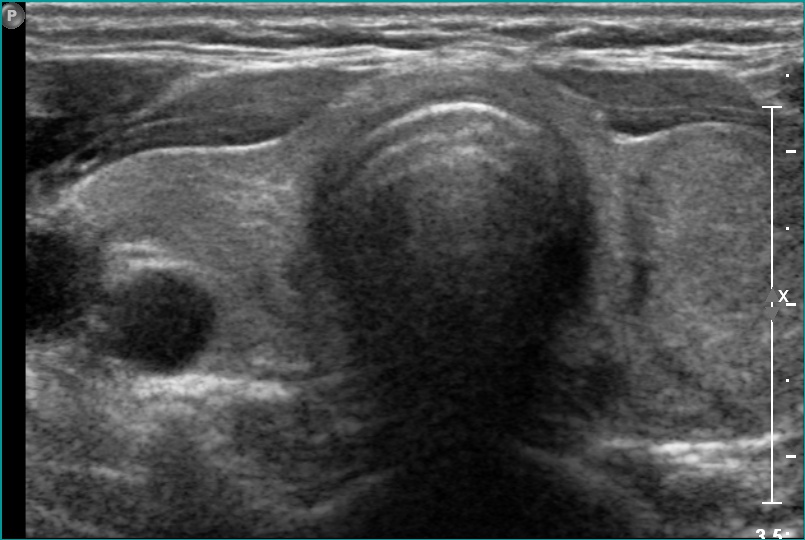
Ultrasound of the thyroid gland.
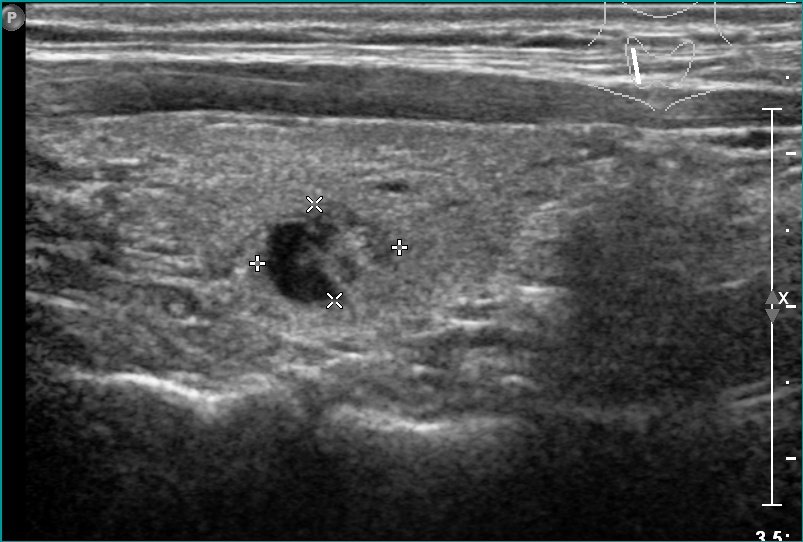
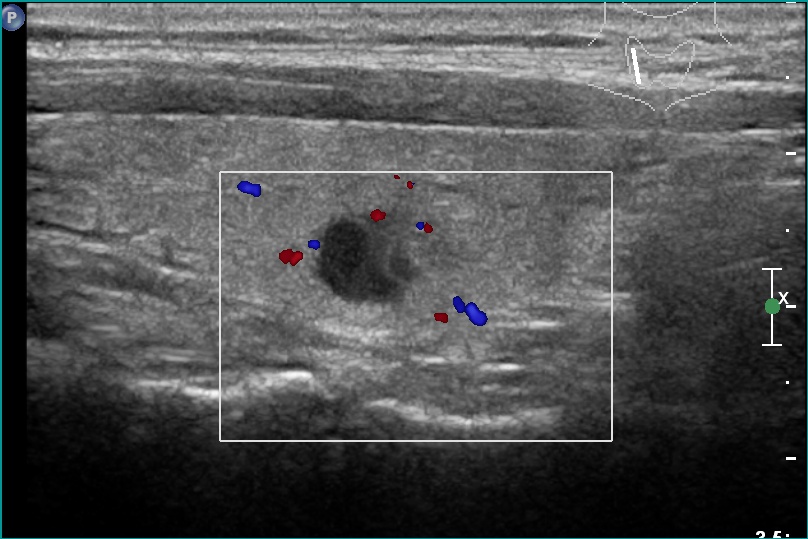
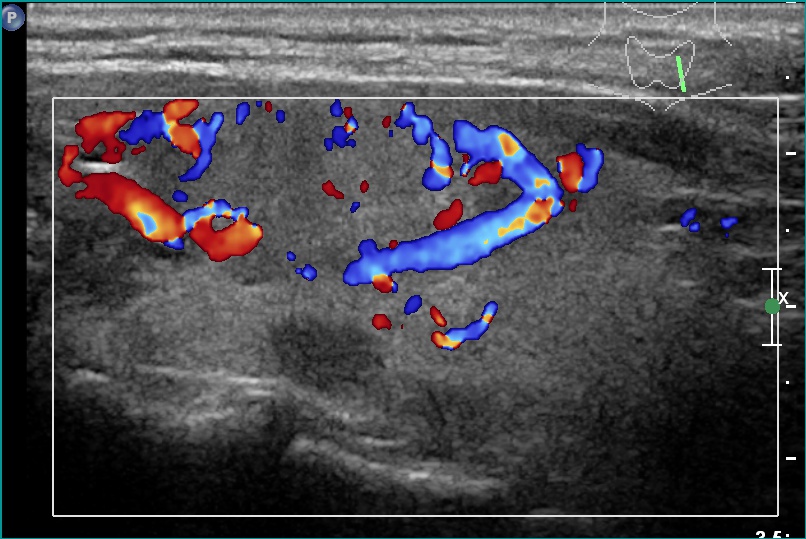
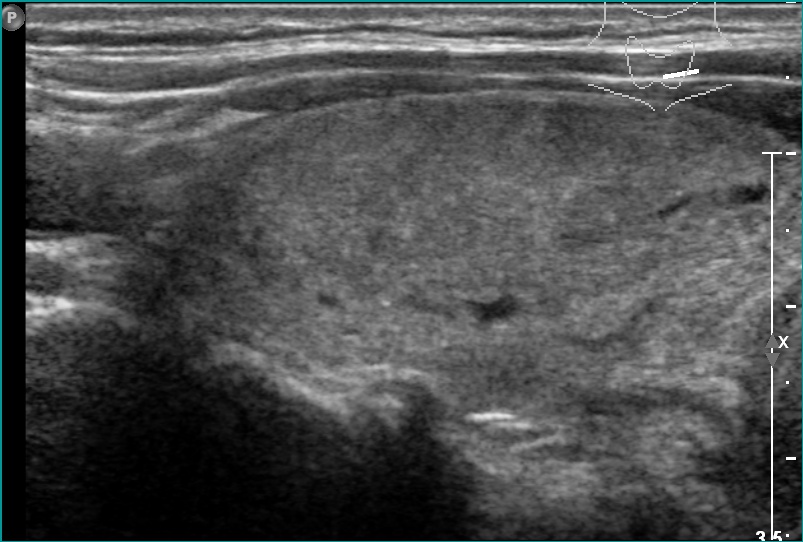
B-mode: images 1, 2 and 5. Colour Doppler: images 3 and 4. Transverse: images 1 and 5. Longitudinal: images 2, 3 and 4. Calipers are placed on image 2.
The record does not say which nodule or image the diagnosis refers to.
Histology (surgical specimen): benign.